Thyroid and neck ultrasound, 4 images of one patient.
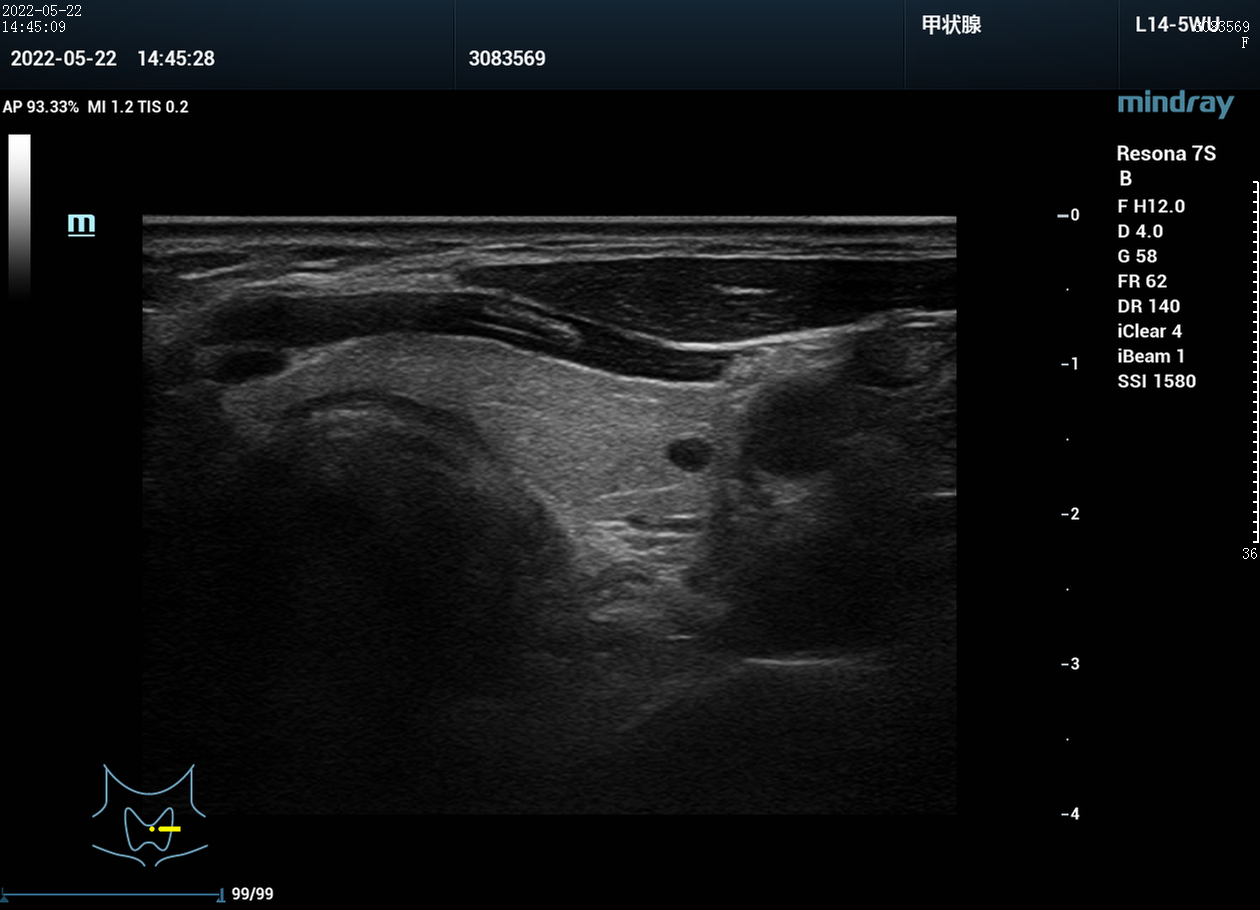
Image 1: Grey-scale, transverse.
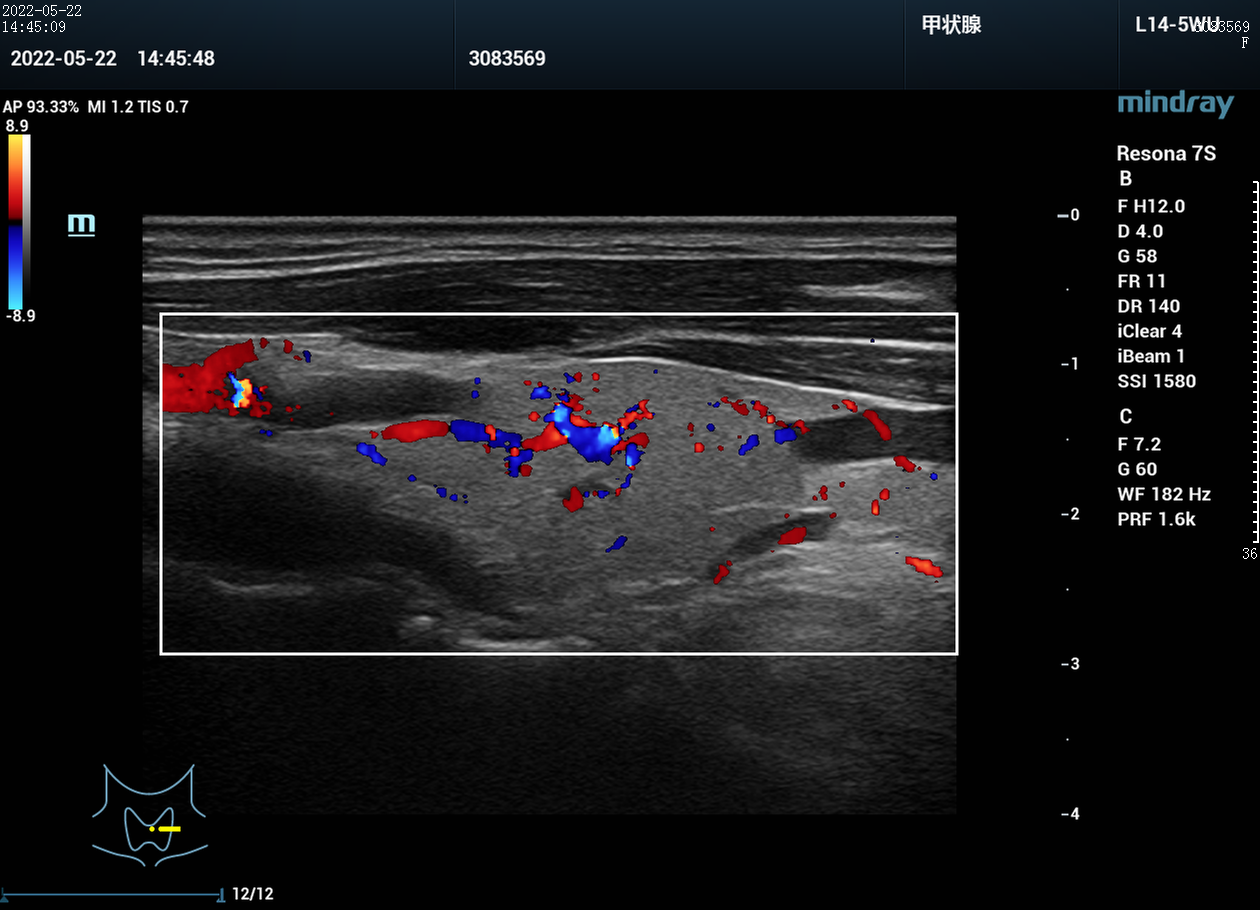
Image 2: Colour Doppler.
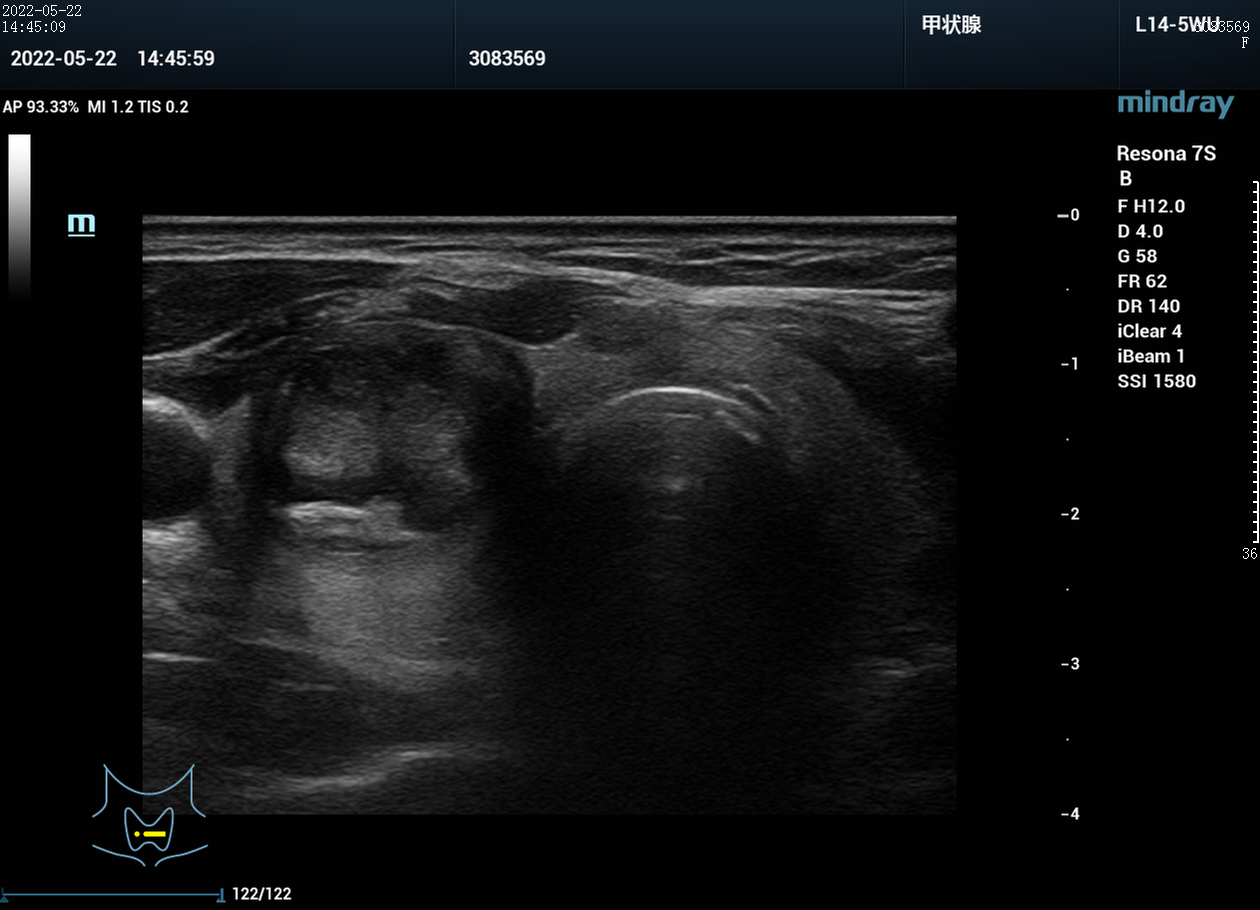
Image 3: Grey-scale.
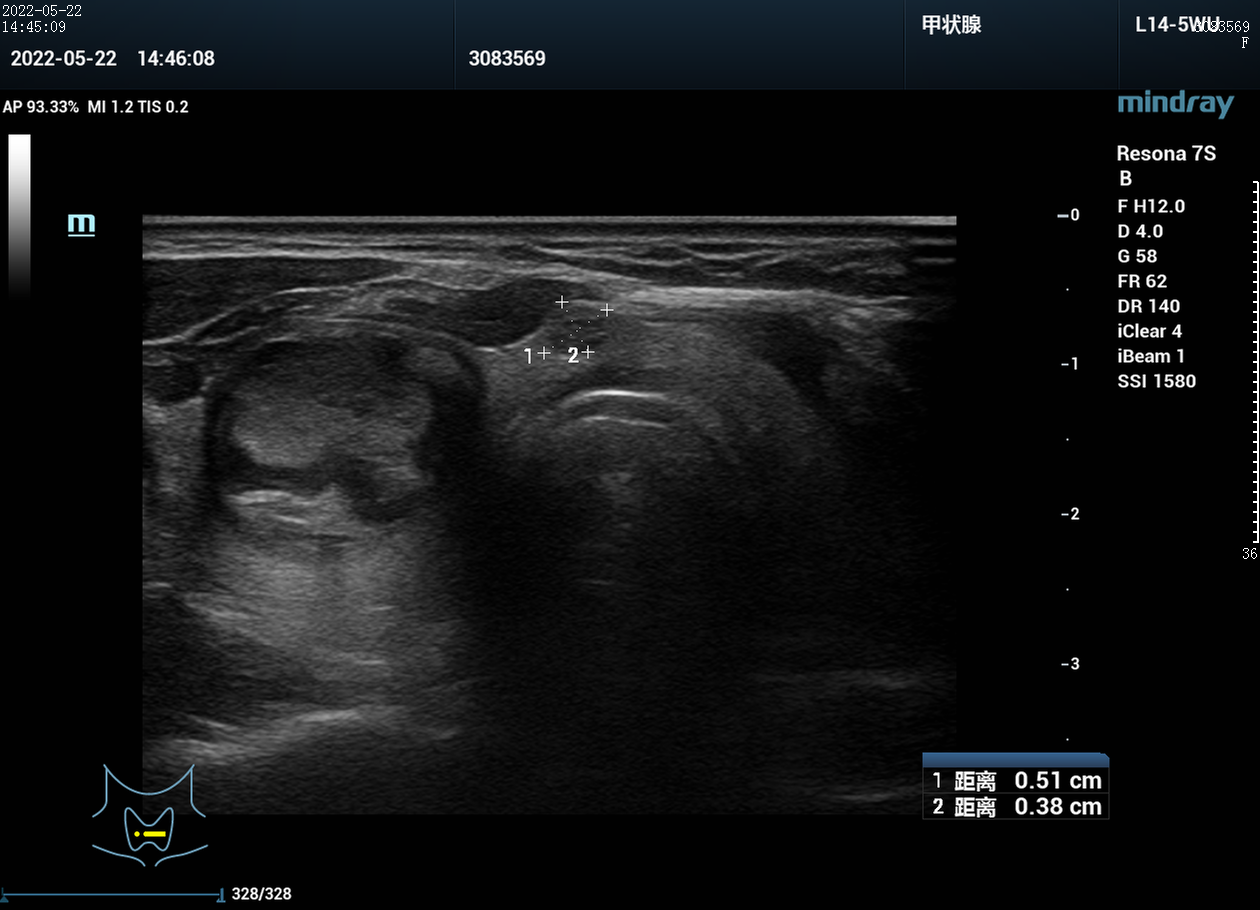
Image 4: Grey-scale, transverse, with calipers.
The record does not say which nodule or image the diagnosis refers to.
Pathology outcome: malignant.